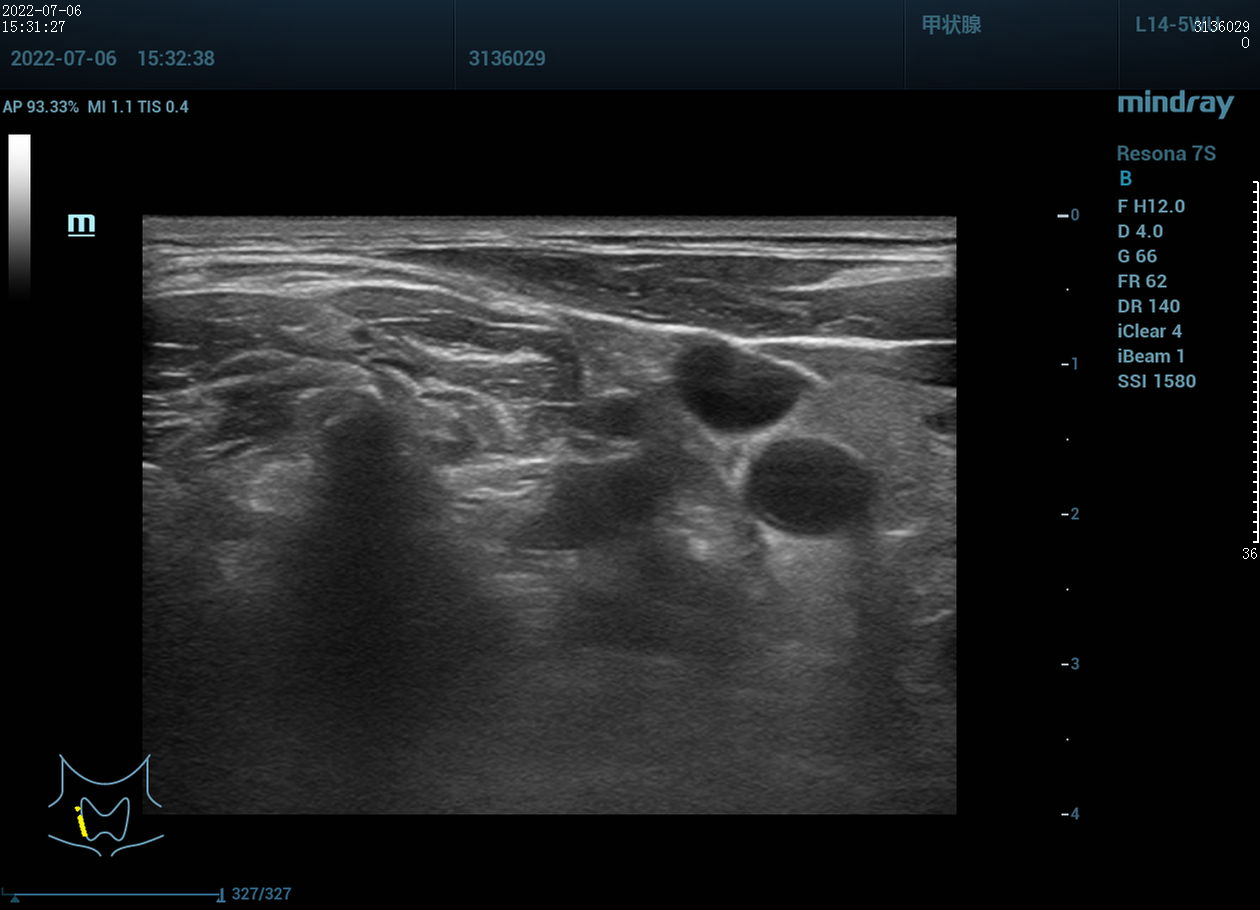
Thyroid and neck sonography.
Image 1: Grey-scale.
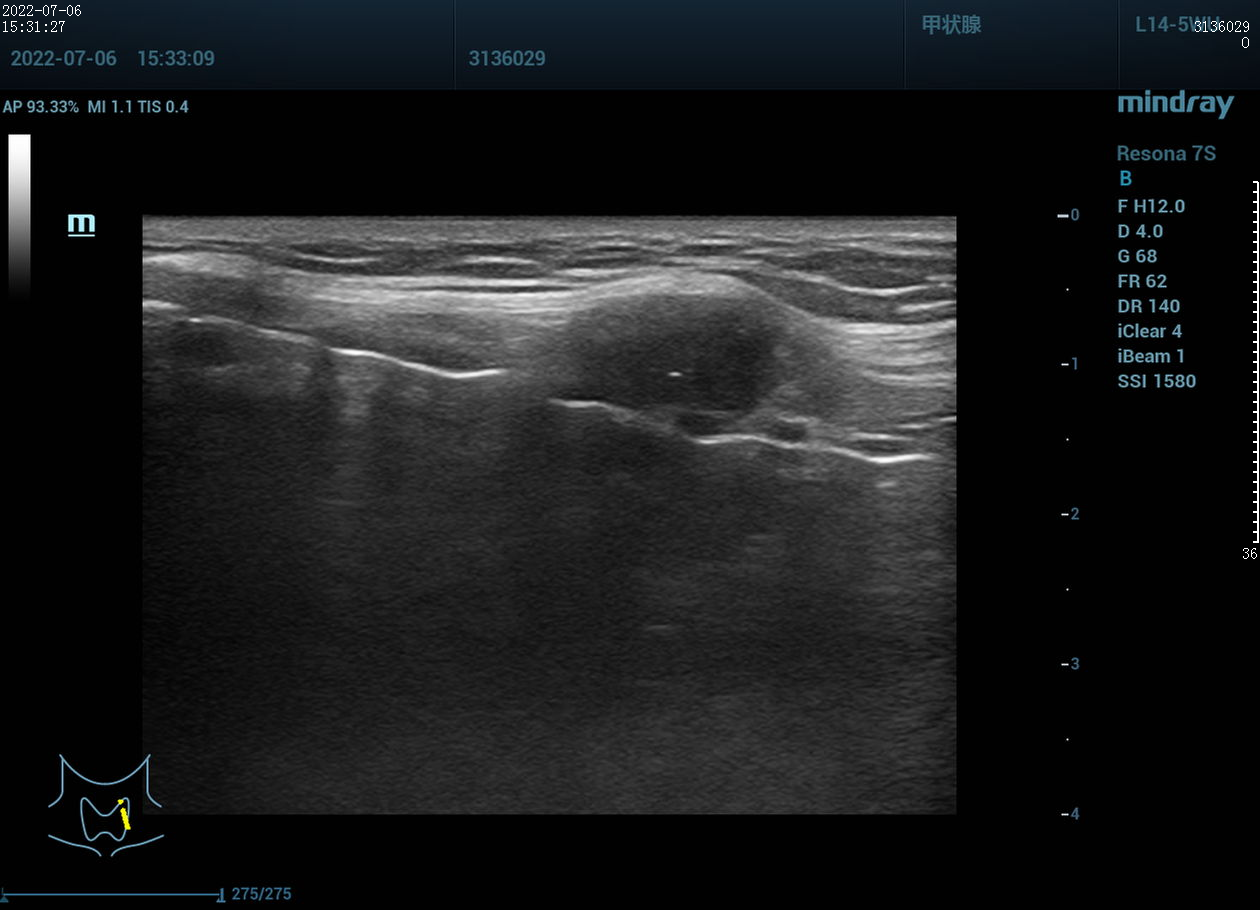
Image 2: Grey-scale.
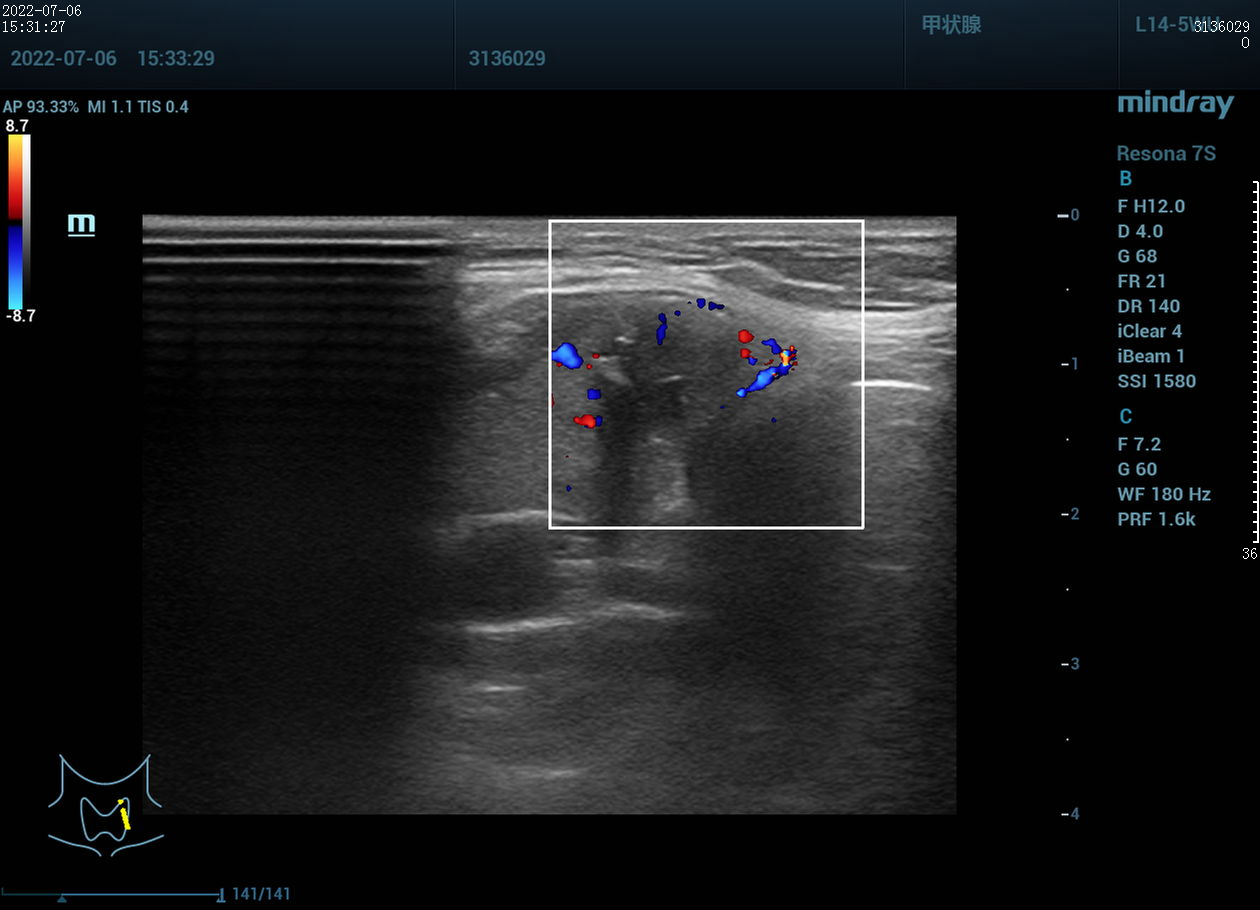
Image 3: Colour flow Doppler.
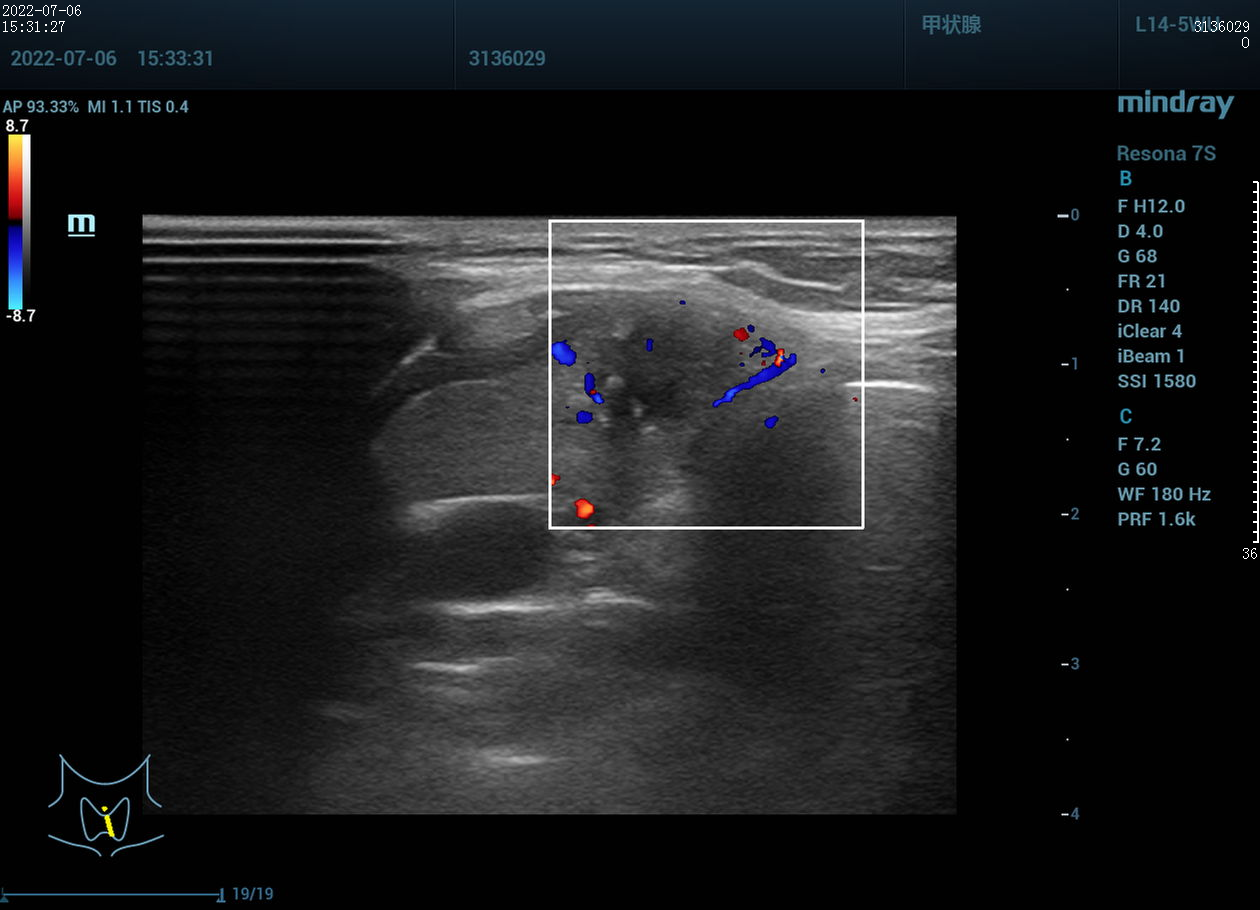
Image 4: Colour flow Doppler, longitudinal.
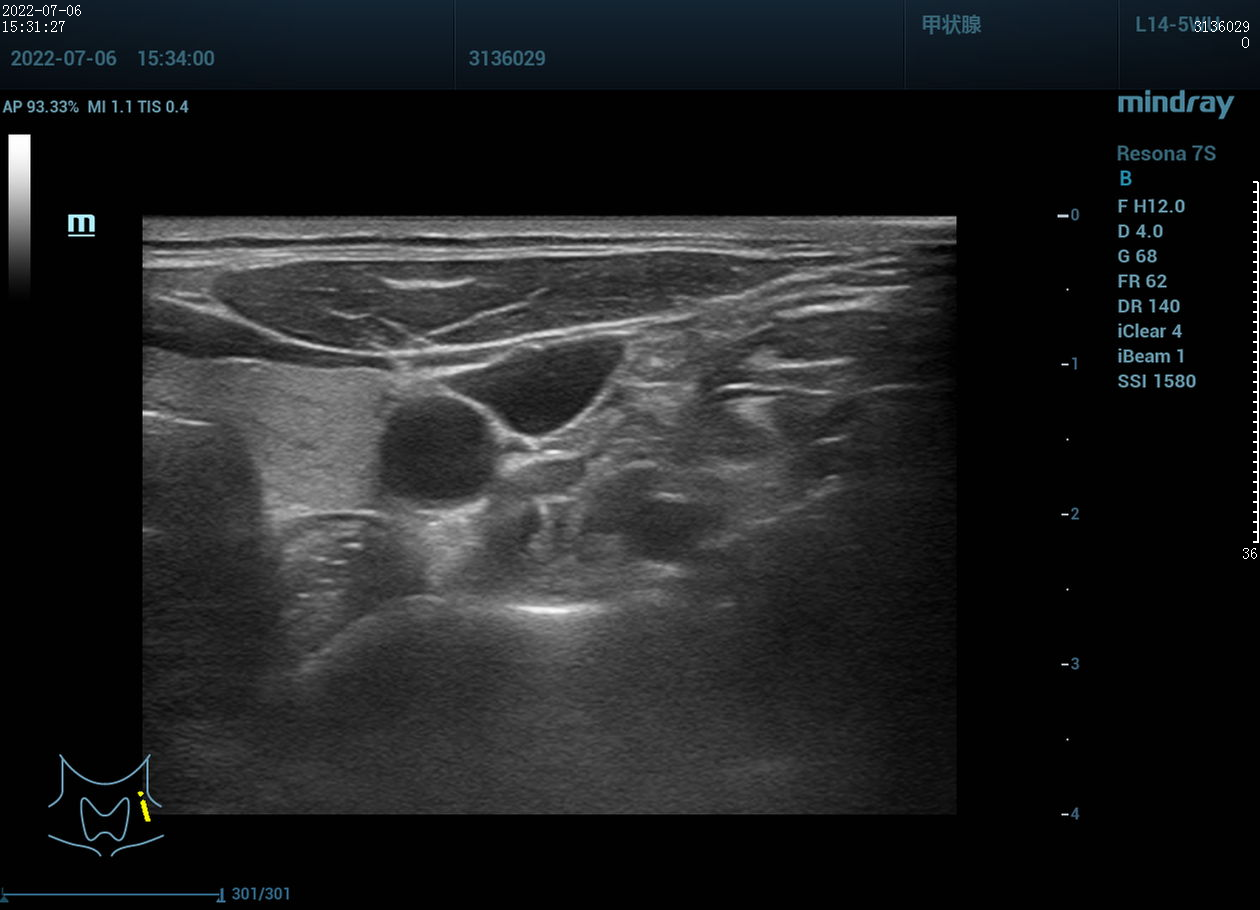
Image 5: Grey-scale.
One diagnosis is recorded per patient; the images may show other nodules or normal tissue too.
Pathology after thyroid surgery: benign.